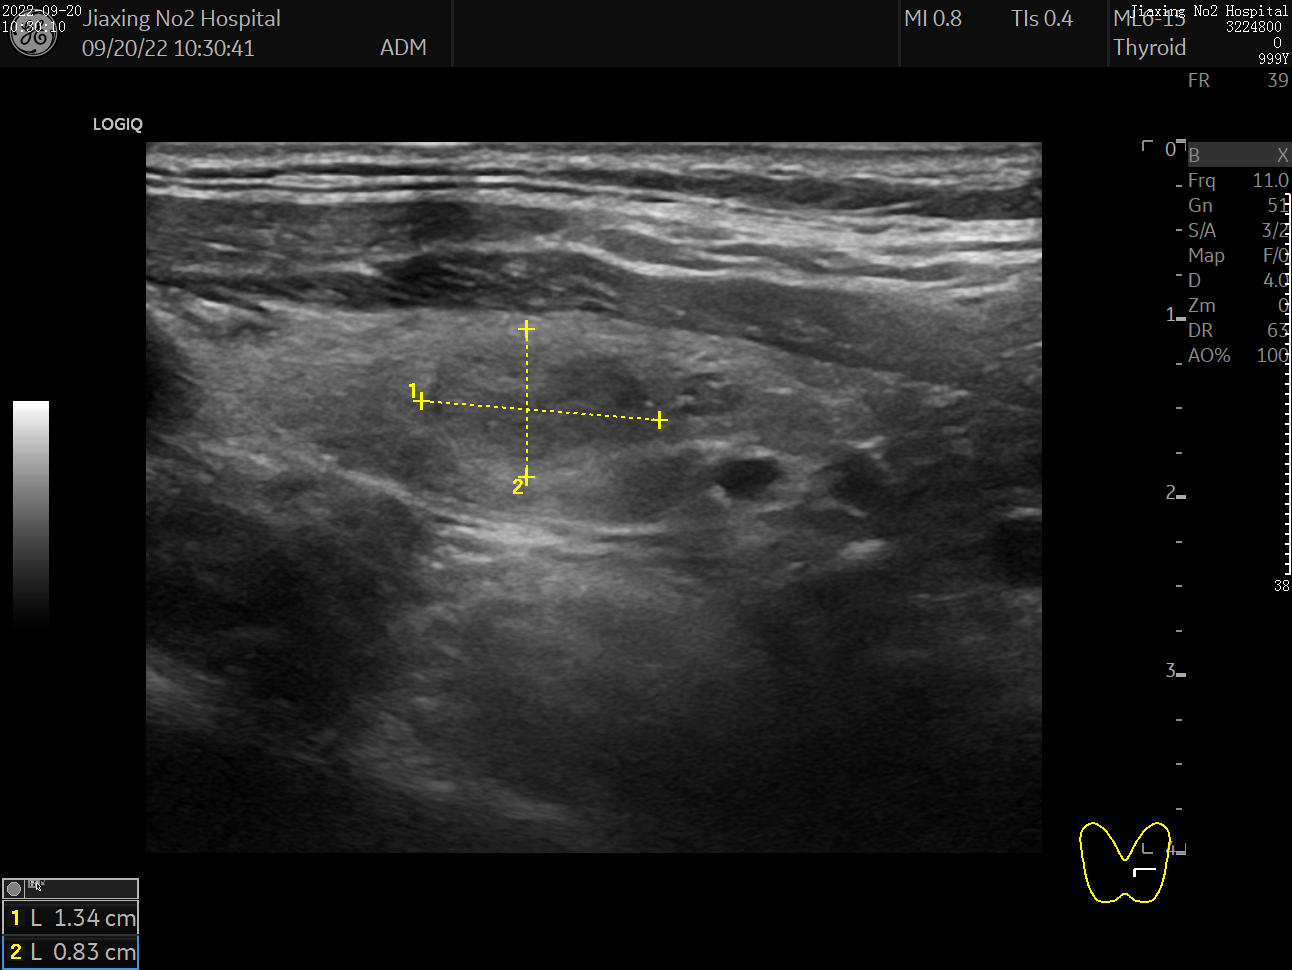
Thyroid ultrasound examination, with neck views.
Image 1: Grey-scale, with calipers.
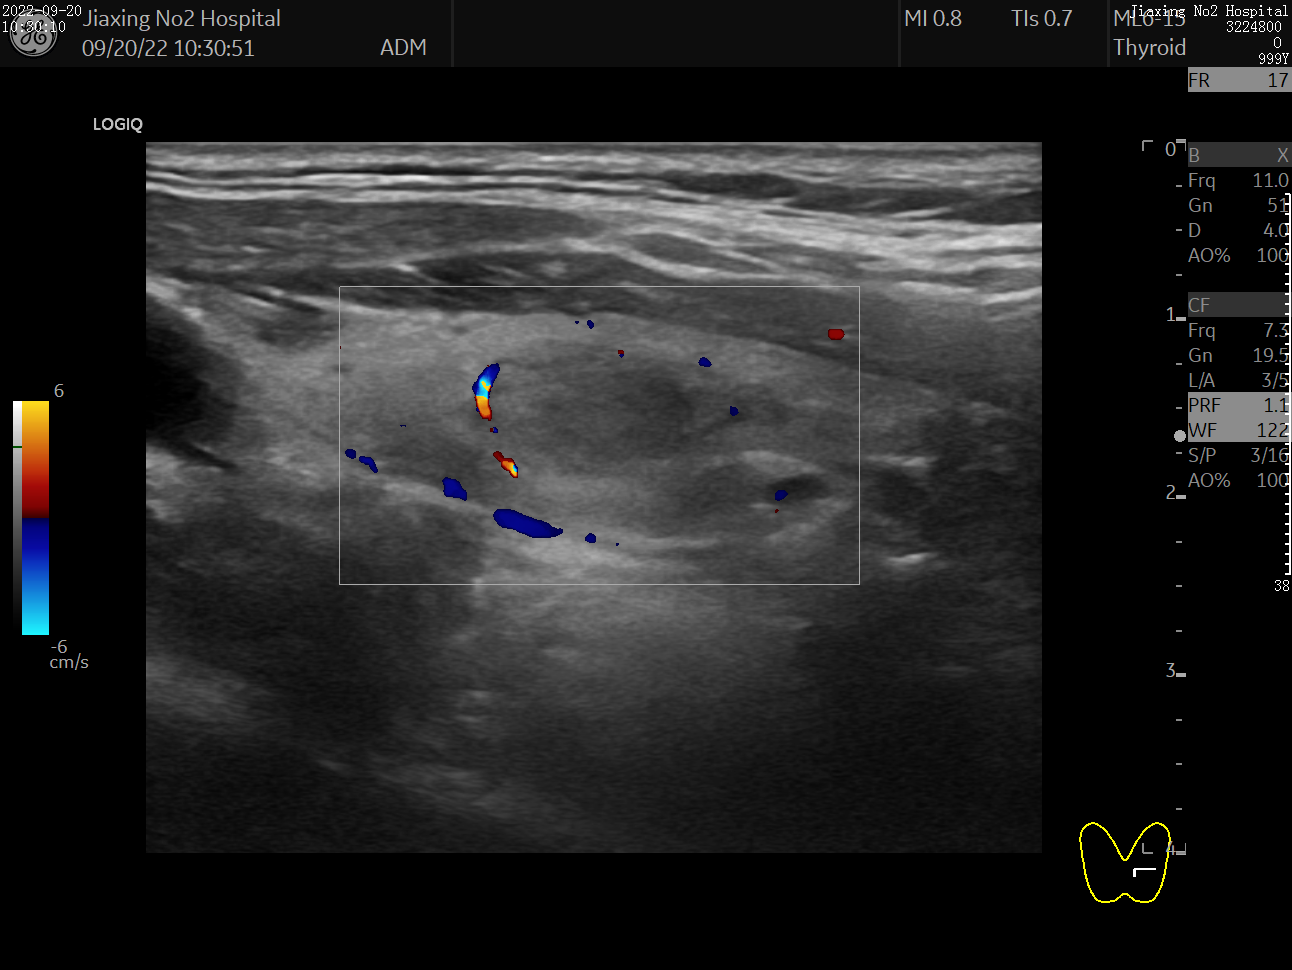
Image 2: Colour flow Doppler, longitudinal.
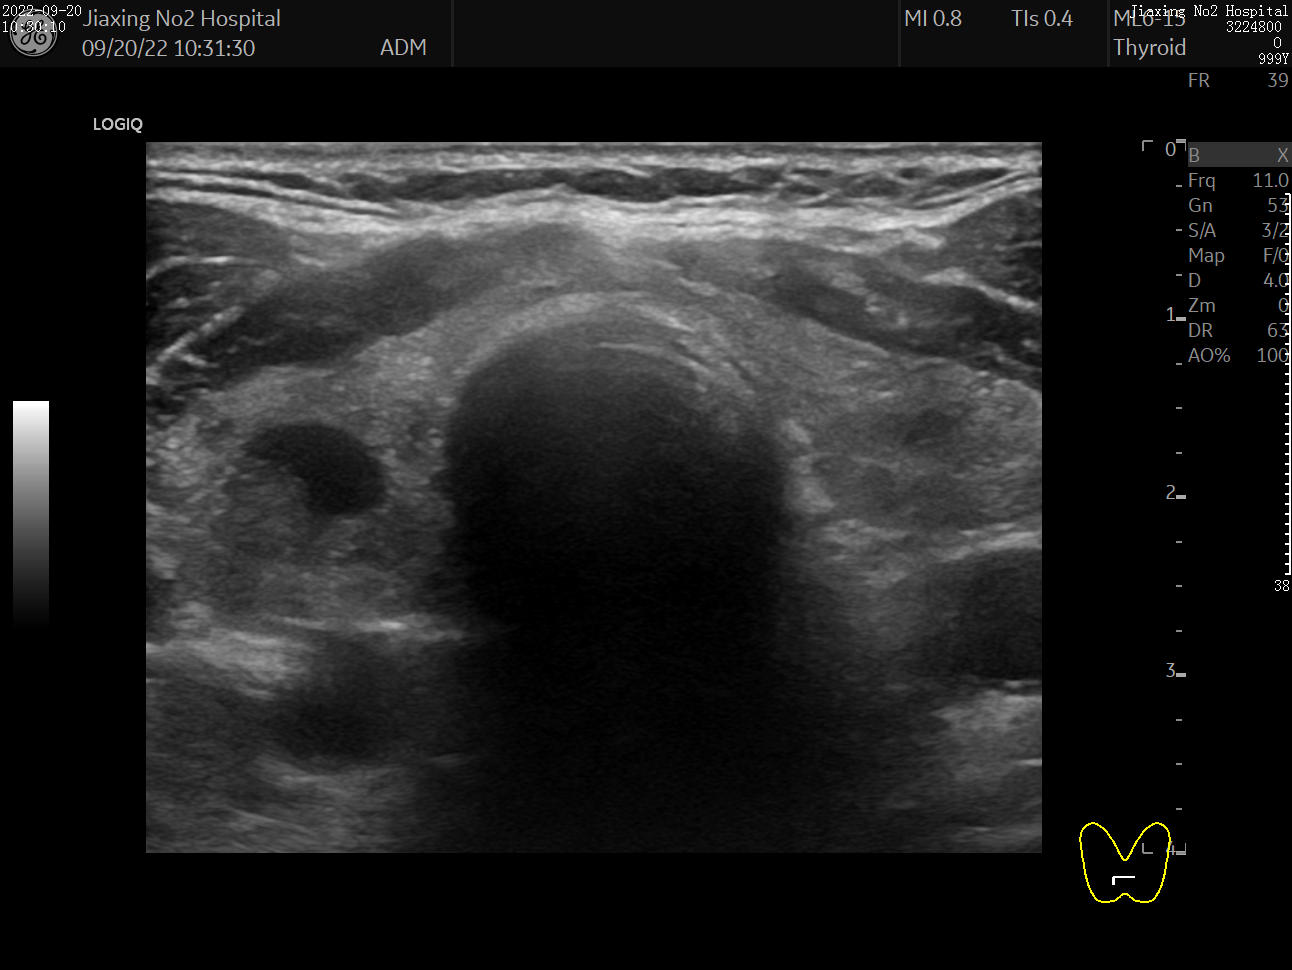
Image 3: Grey-scale, transverse.
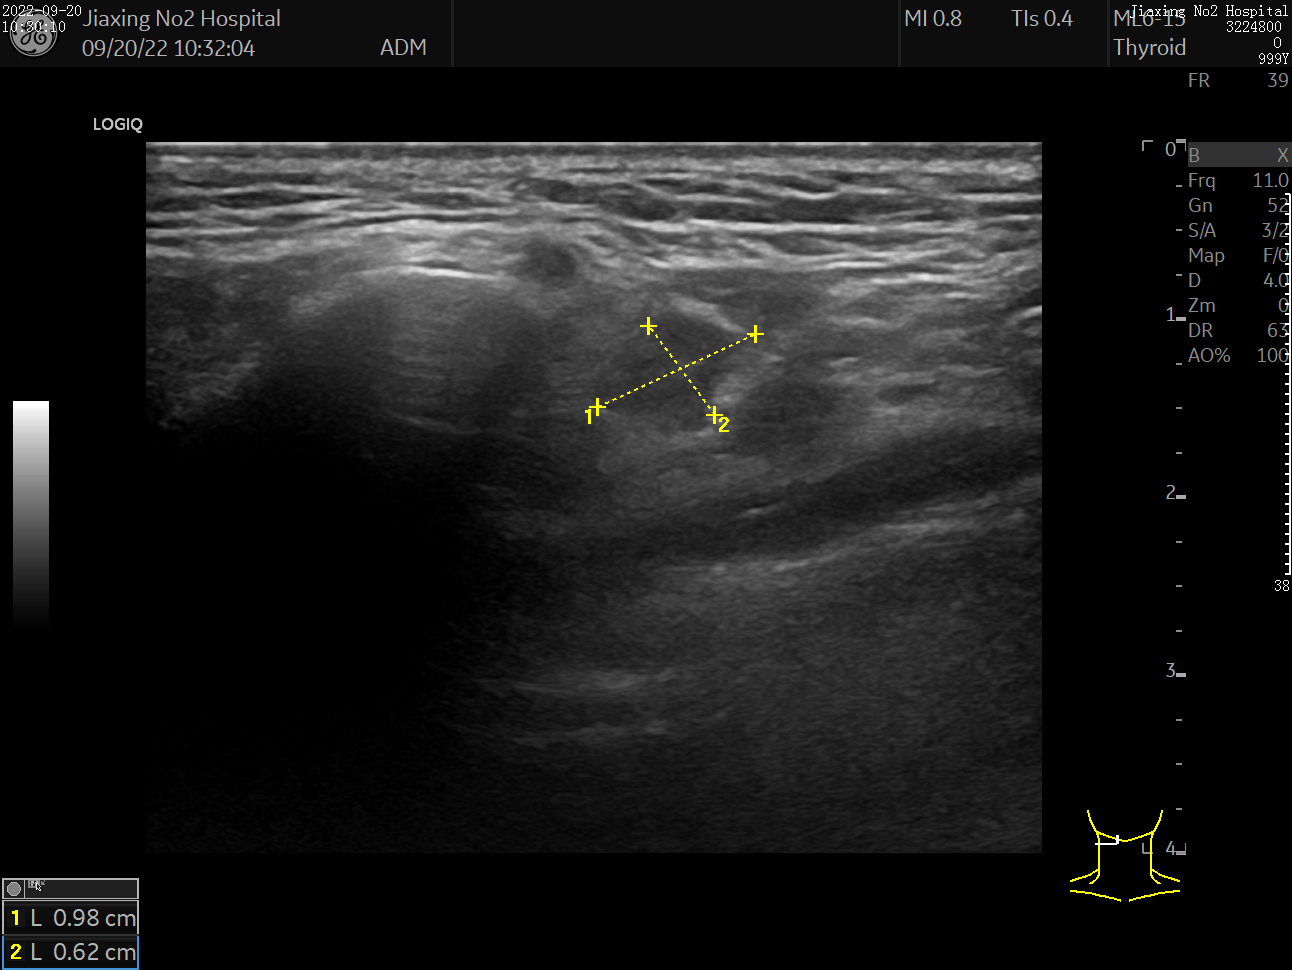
Image 4: Grey-scale, with calipers.
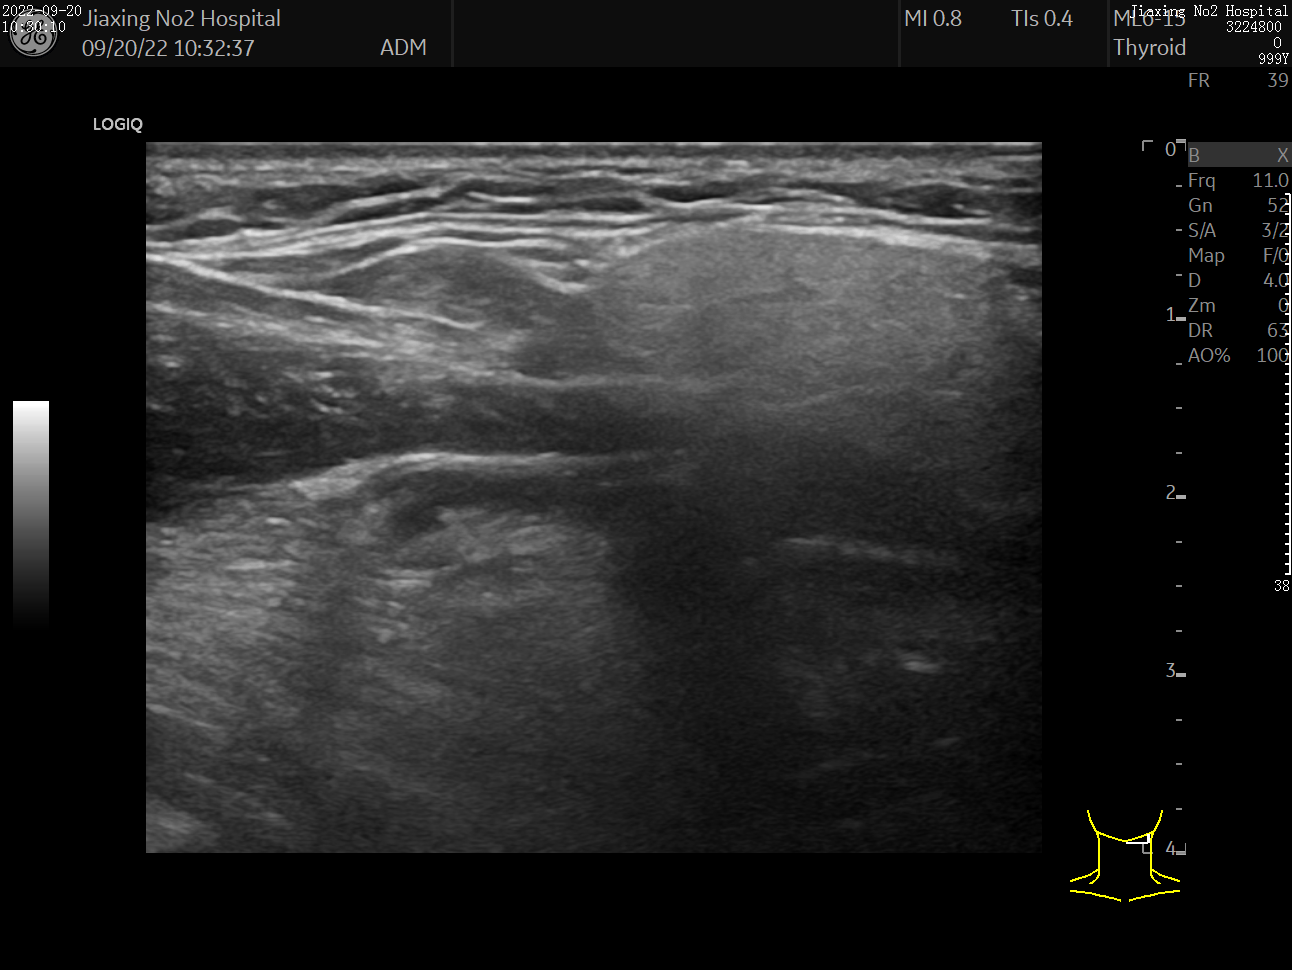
Image 5: Grey-scale.
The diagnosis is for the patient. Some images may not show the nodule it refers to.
Pathology outcome: malignant.